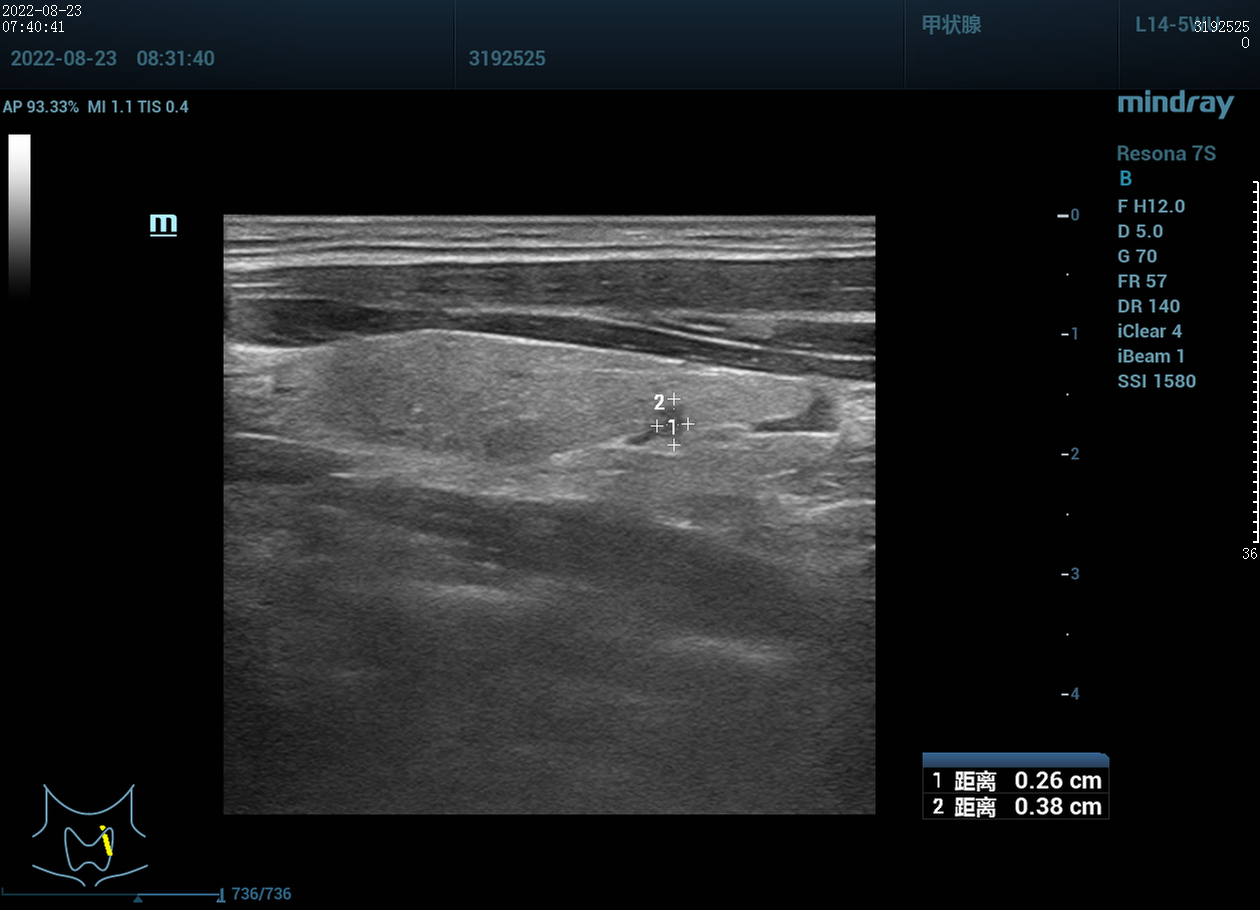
Neck ultrasound for thyroid disease.
Image 1: Grey-scale, longitudinal, calipers placed.
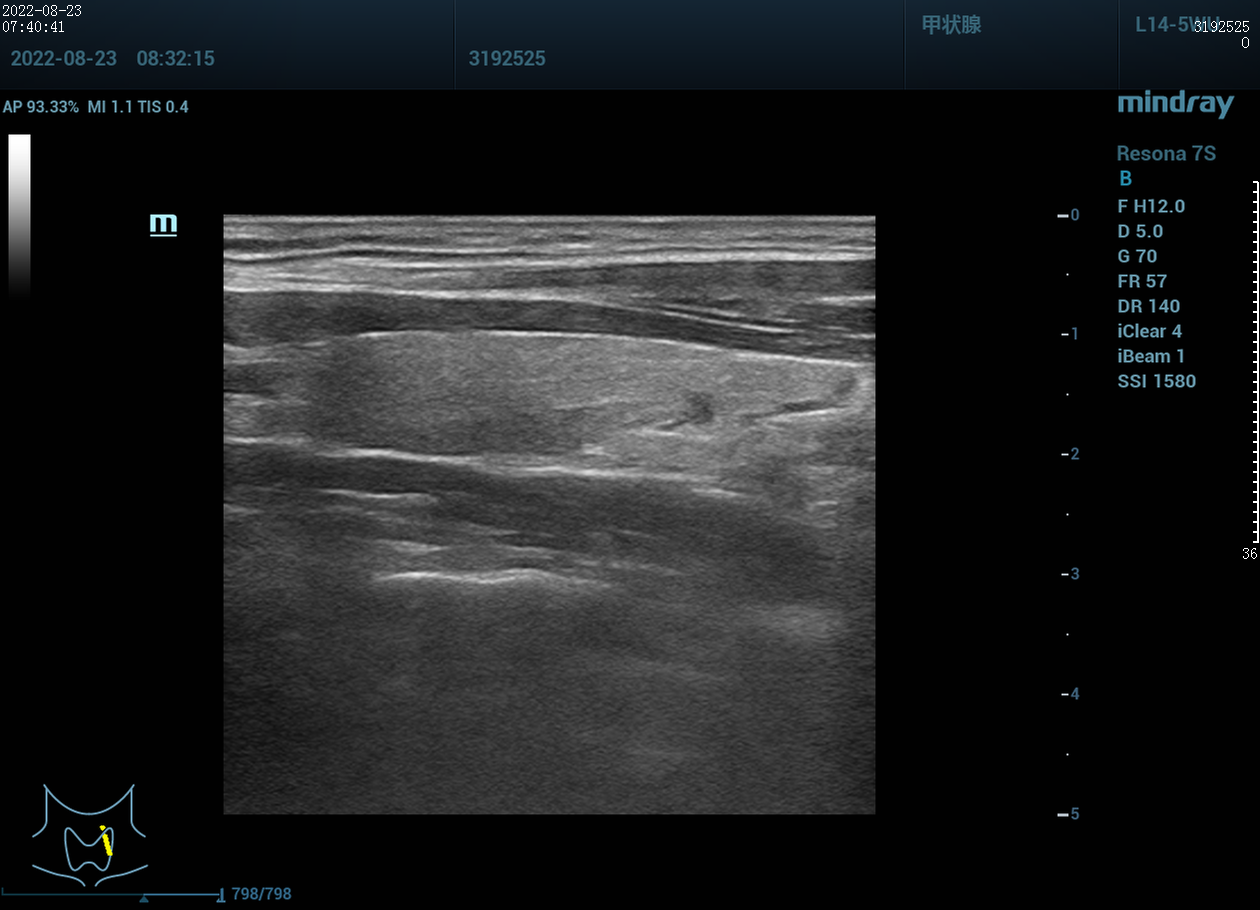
Image 2: Grey-scale, longitudinal.
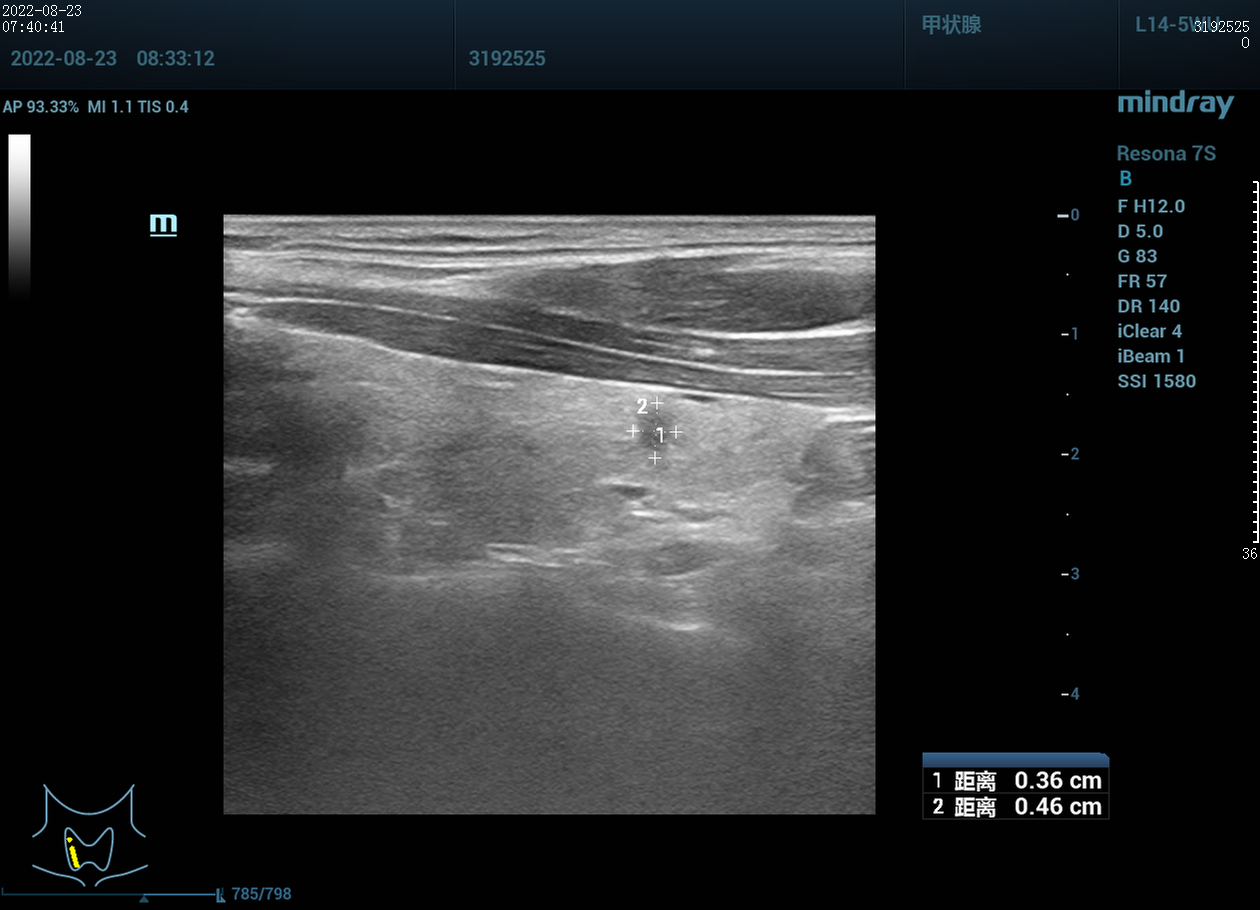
Image 3: Grey-scale, longitudinal, calipers placed.
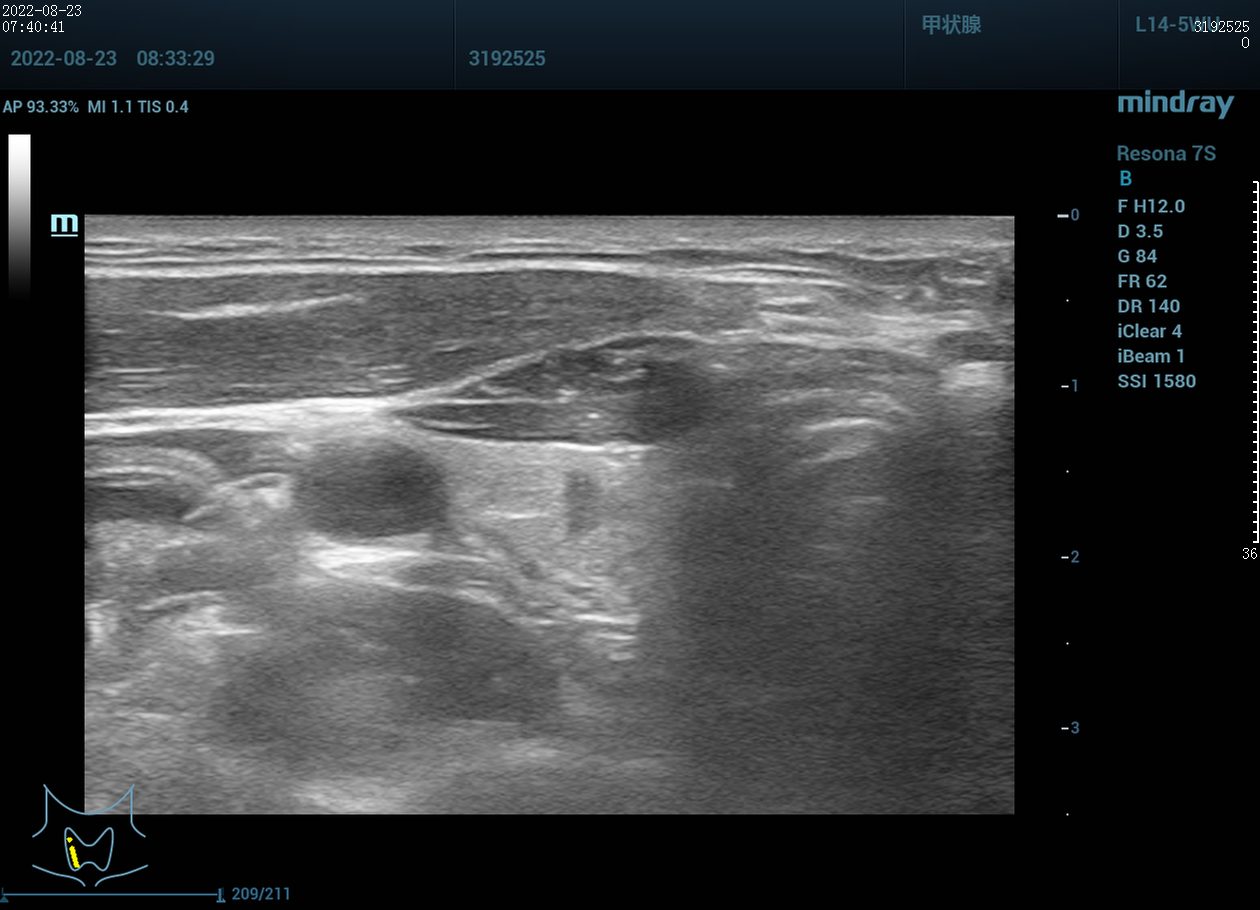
Image 4: Grey-scale.
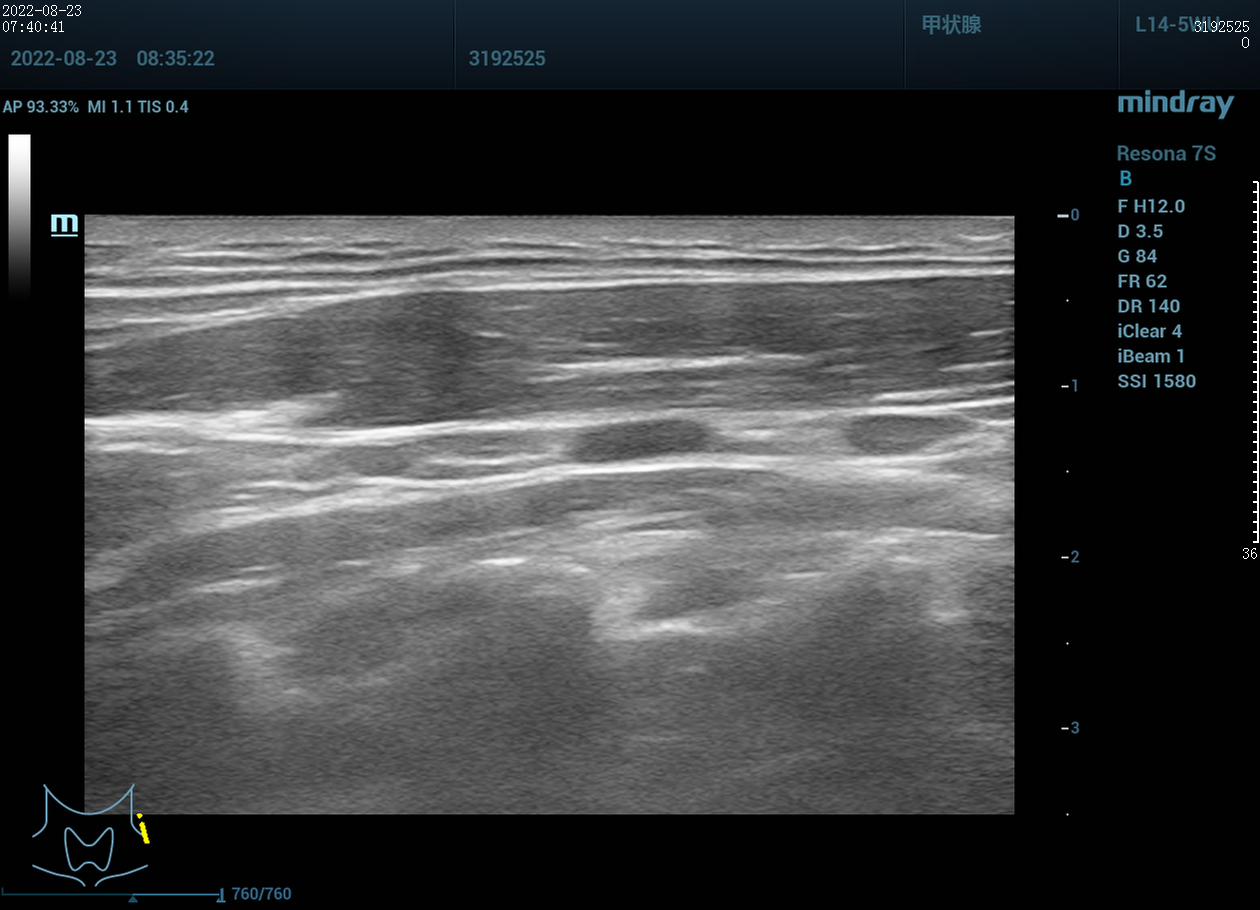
Image 5: Grey-scale.
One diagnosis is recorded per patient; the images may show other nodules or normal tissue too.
Final histological diagnosis after thyroidectomy: malignant.